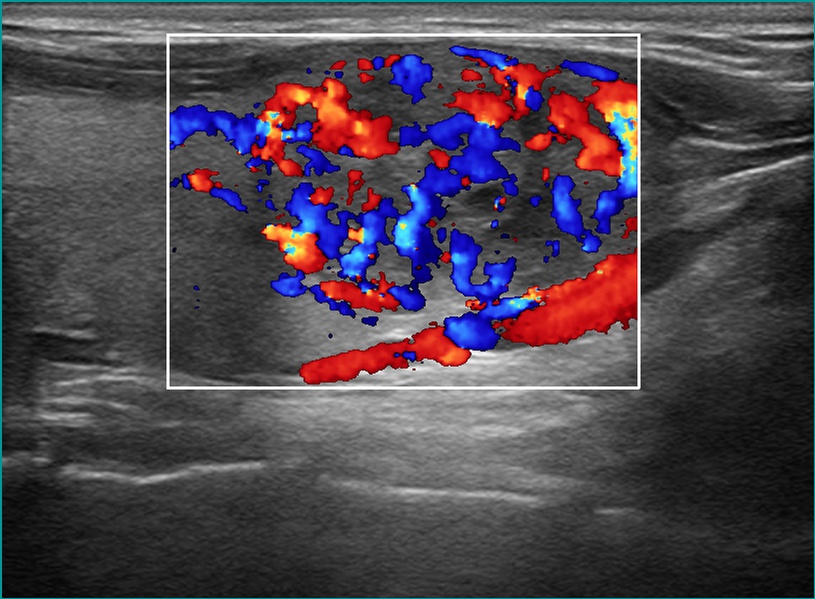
Ultrasound of the thyroid and neck.
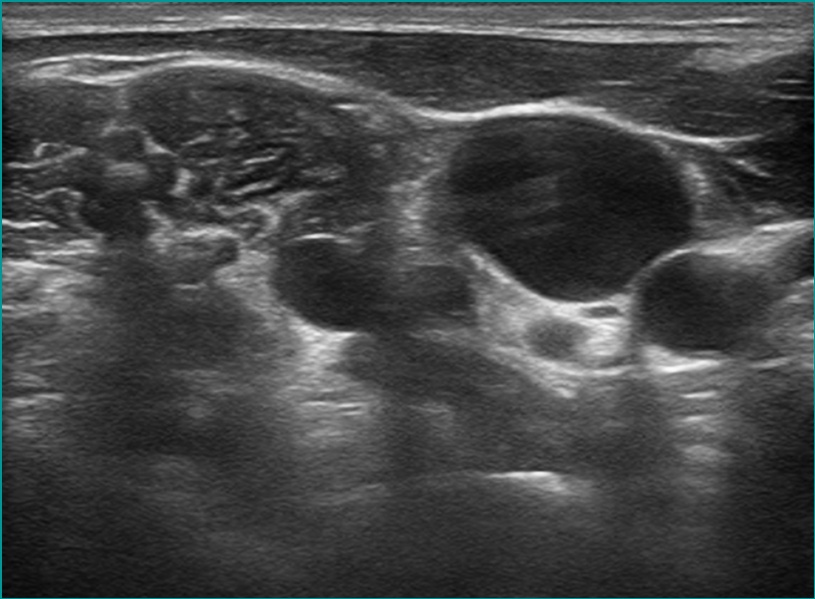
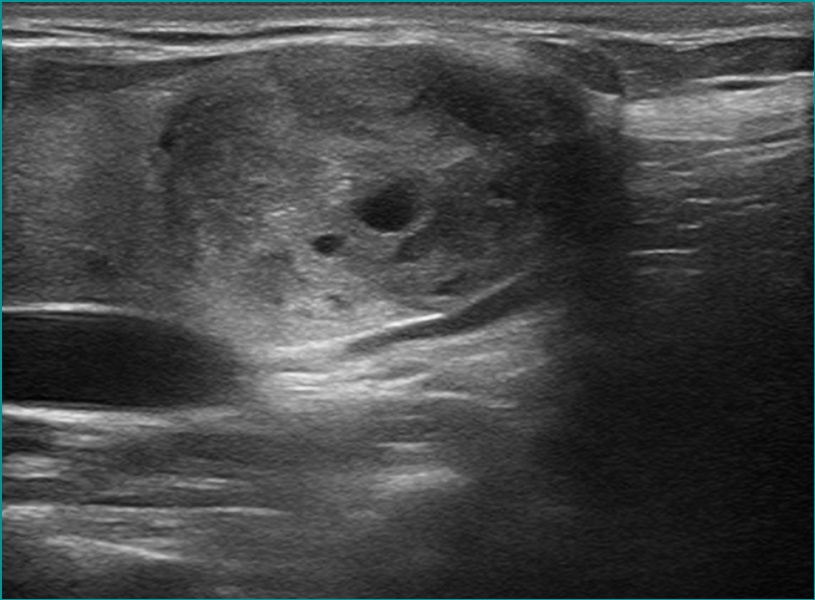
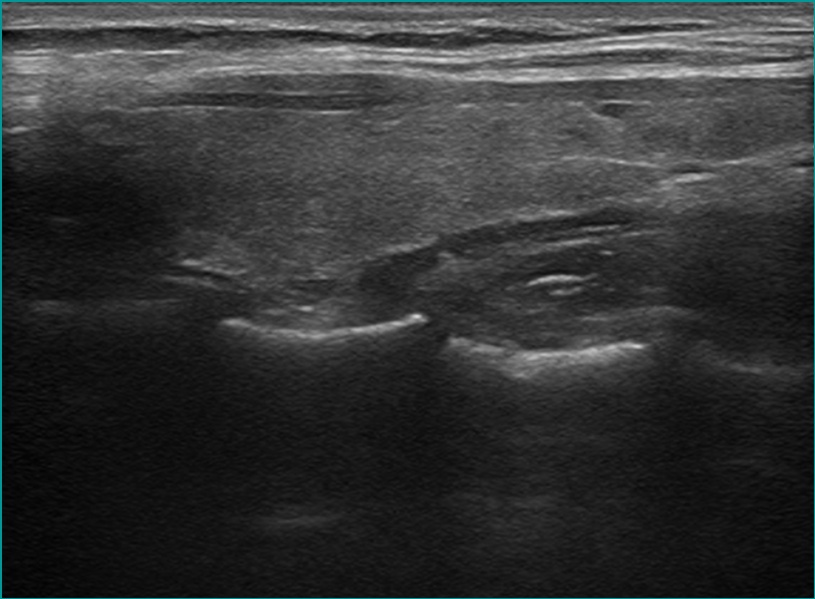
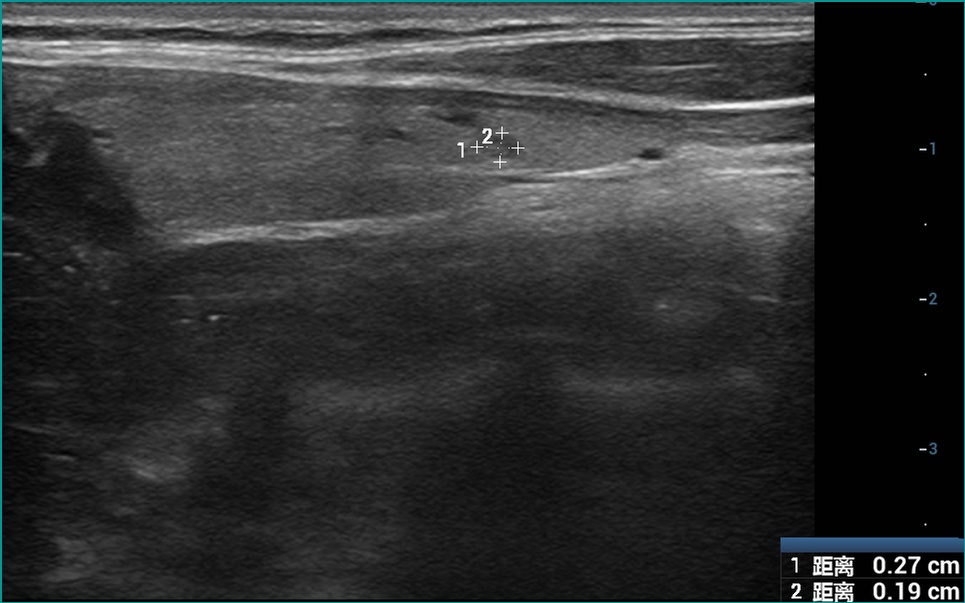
Grey-scale: images 2, 3, 4 and 5. Colour flow Doppler: image 1. Longitudinal: images 1, 4 and 5. Calipers on image 5.
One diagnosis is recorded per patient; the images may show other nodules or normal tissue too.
The thyroid tissue removed at surgery was malignant on histology.